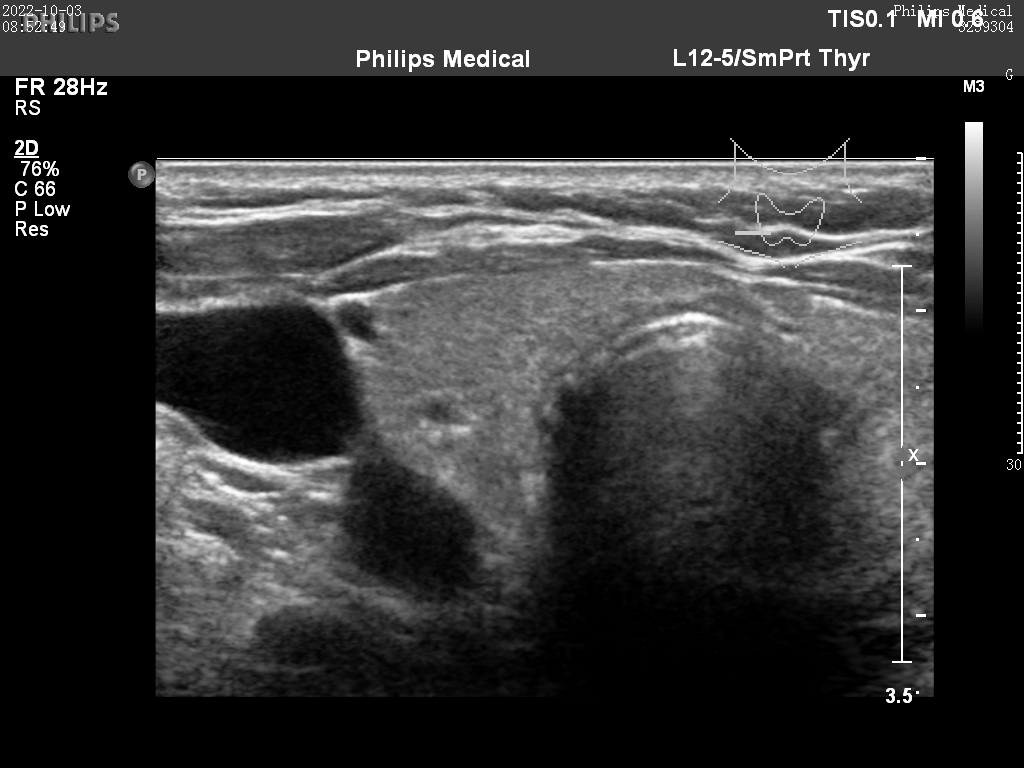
Ultrasound of the thyroid gland.
Image 1: Grey-scale, transverse.
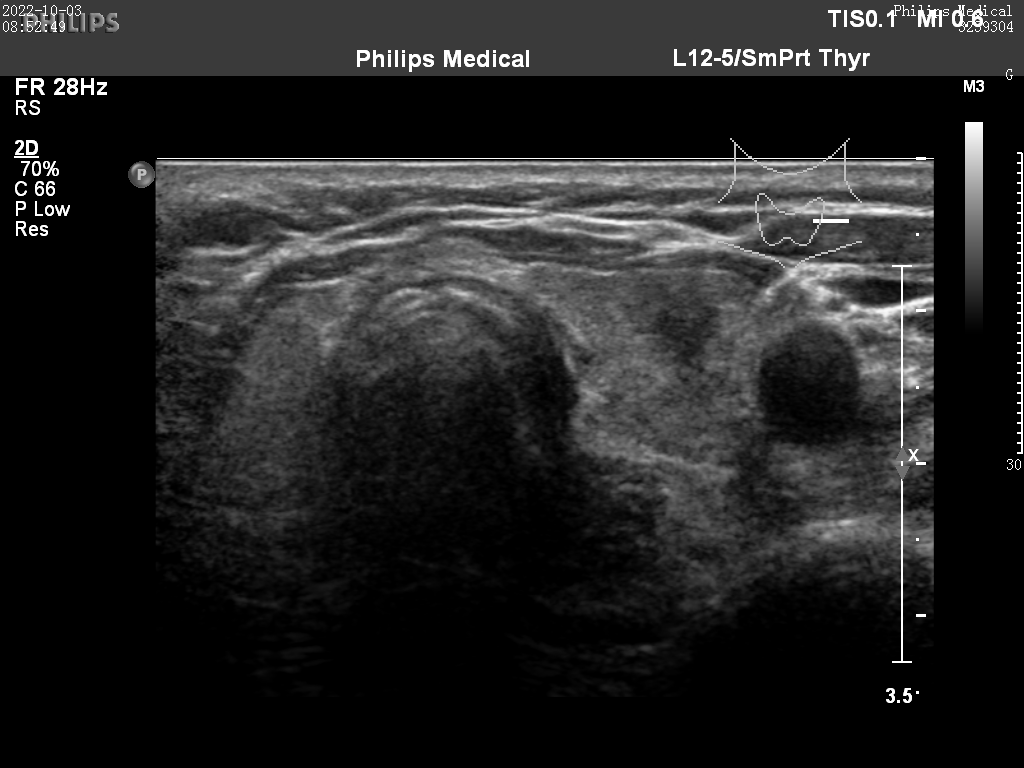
Image 2: Grey-scale, transverse.
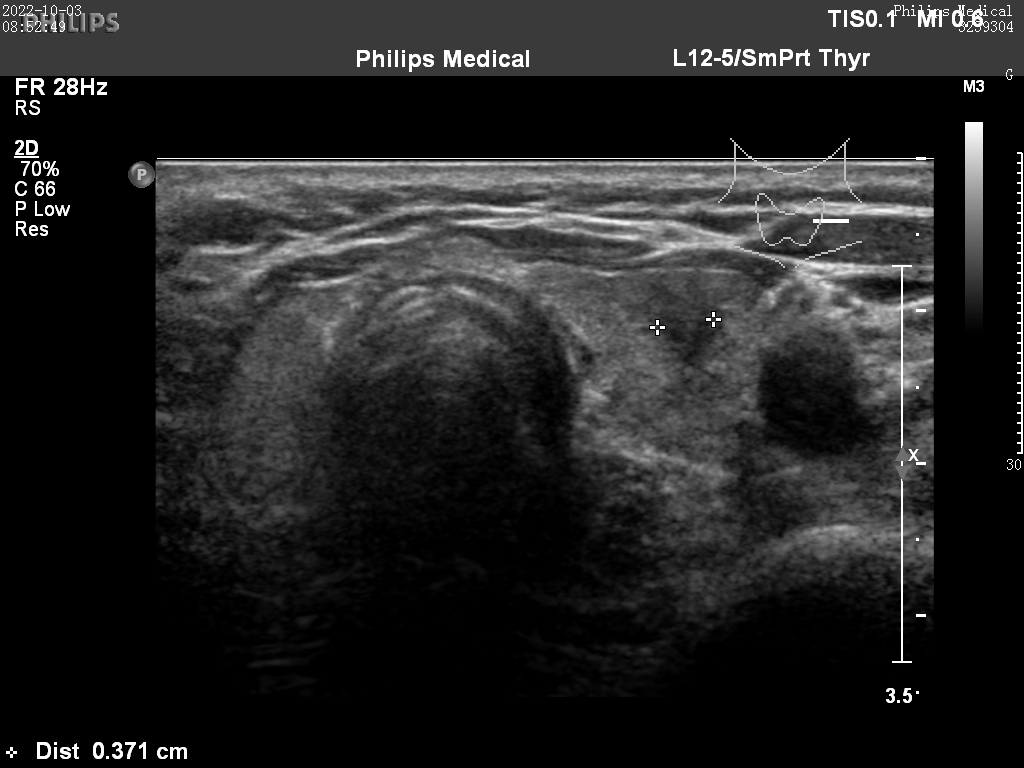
Image 3: Grey-scale, transverse, calipers placed.
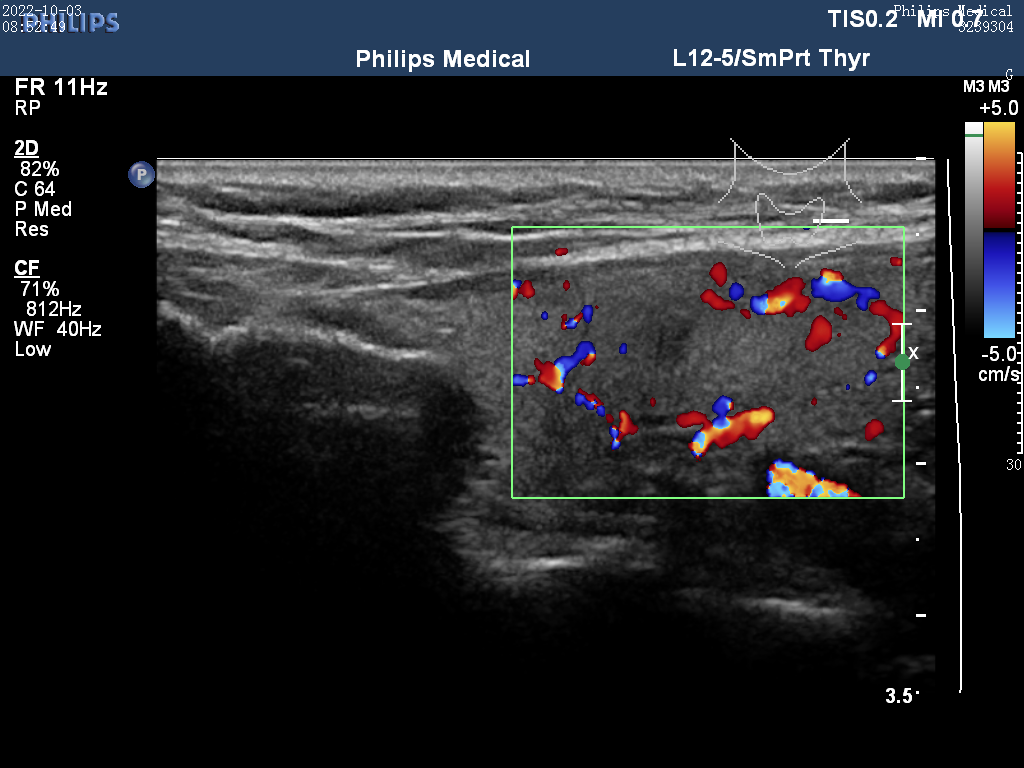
Image 4: Colour flow Doppler.
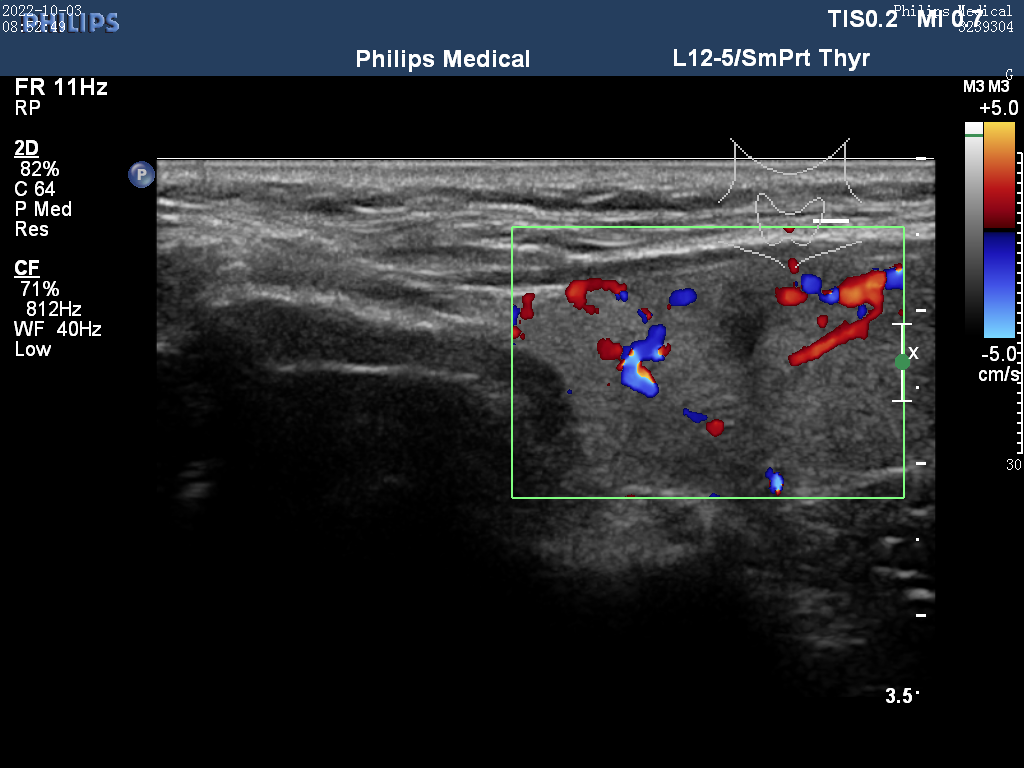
Image 5: Colour flow Doppler.
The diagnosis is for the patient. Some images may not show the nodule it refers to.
Histology (surgical specimen): malignant.